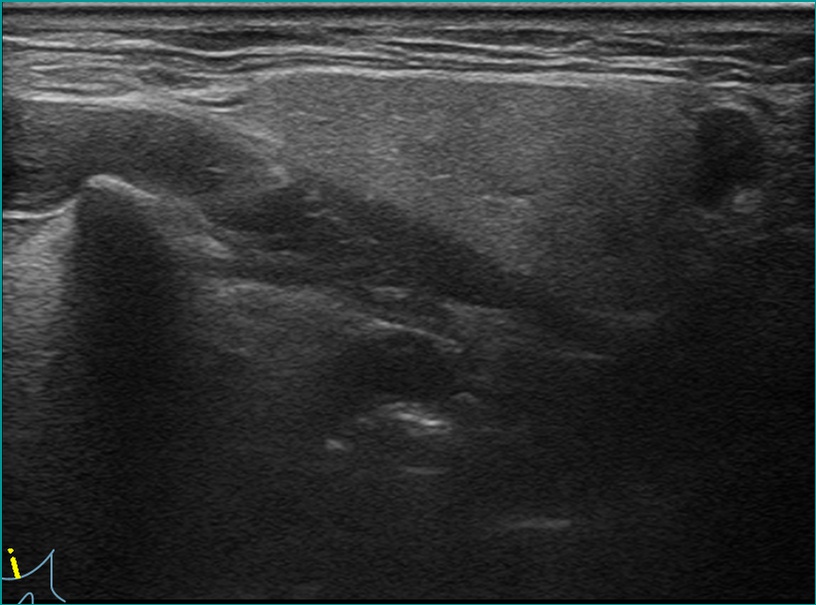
Ultrasound of the thyroid gland.
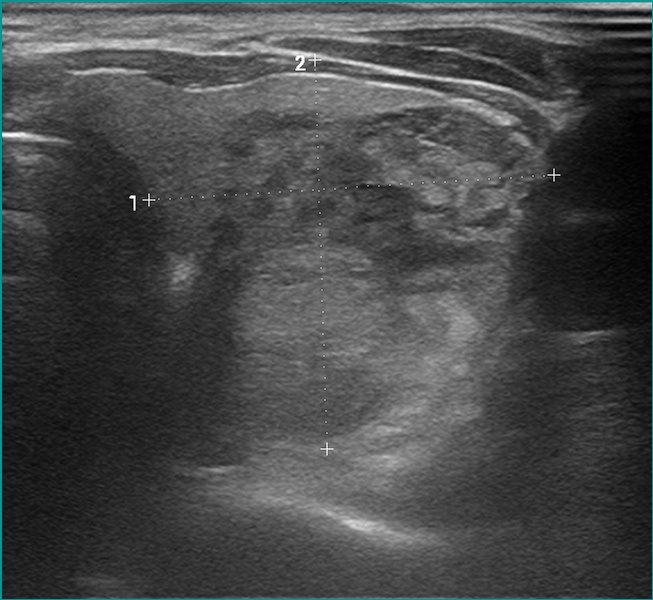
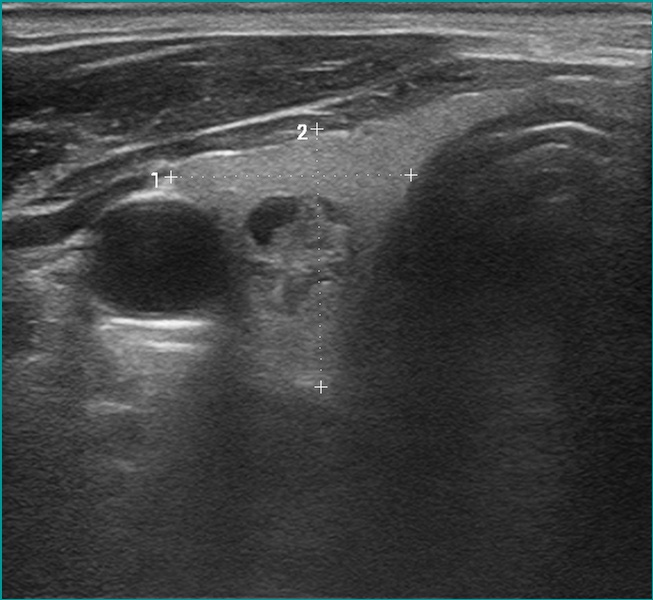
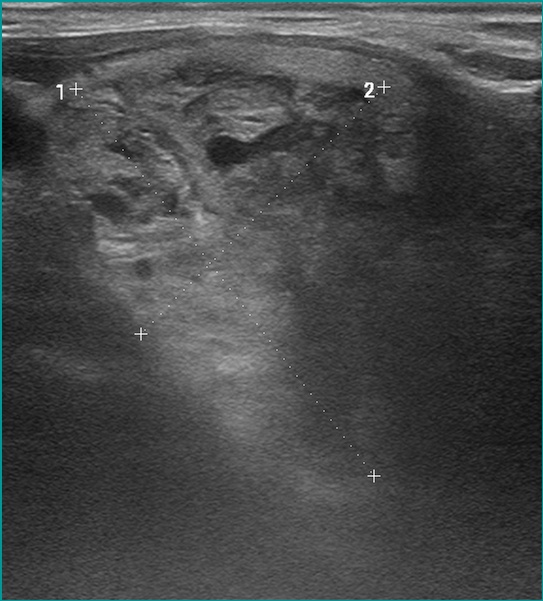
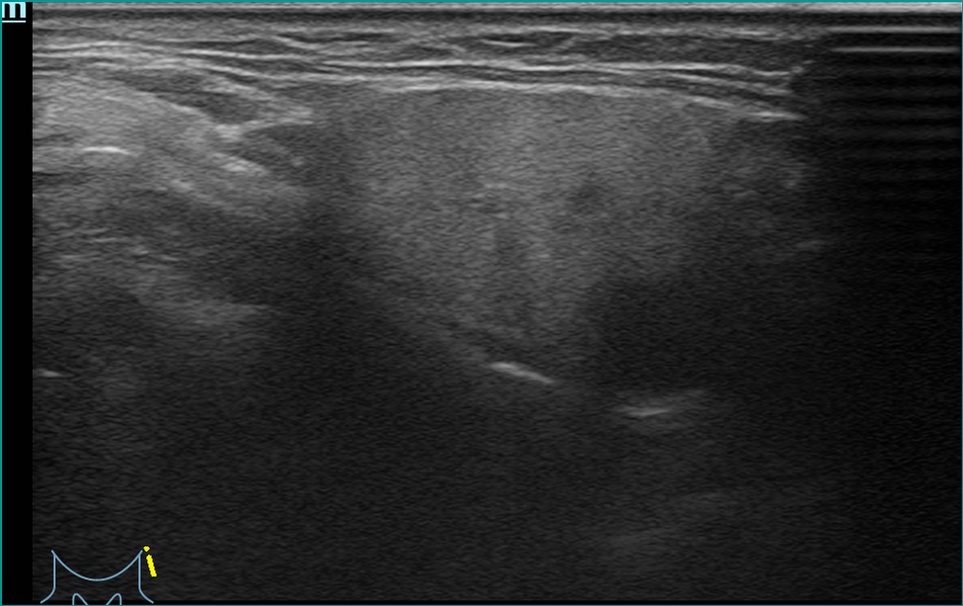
Grey-scale: all images. Transverse: image 3. Calipers are placed on images 2, 3 and 4.
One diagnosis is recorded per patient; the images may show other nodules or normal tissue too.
Surgical histology: benign.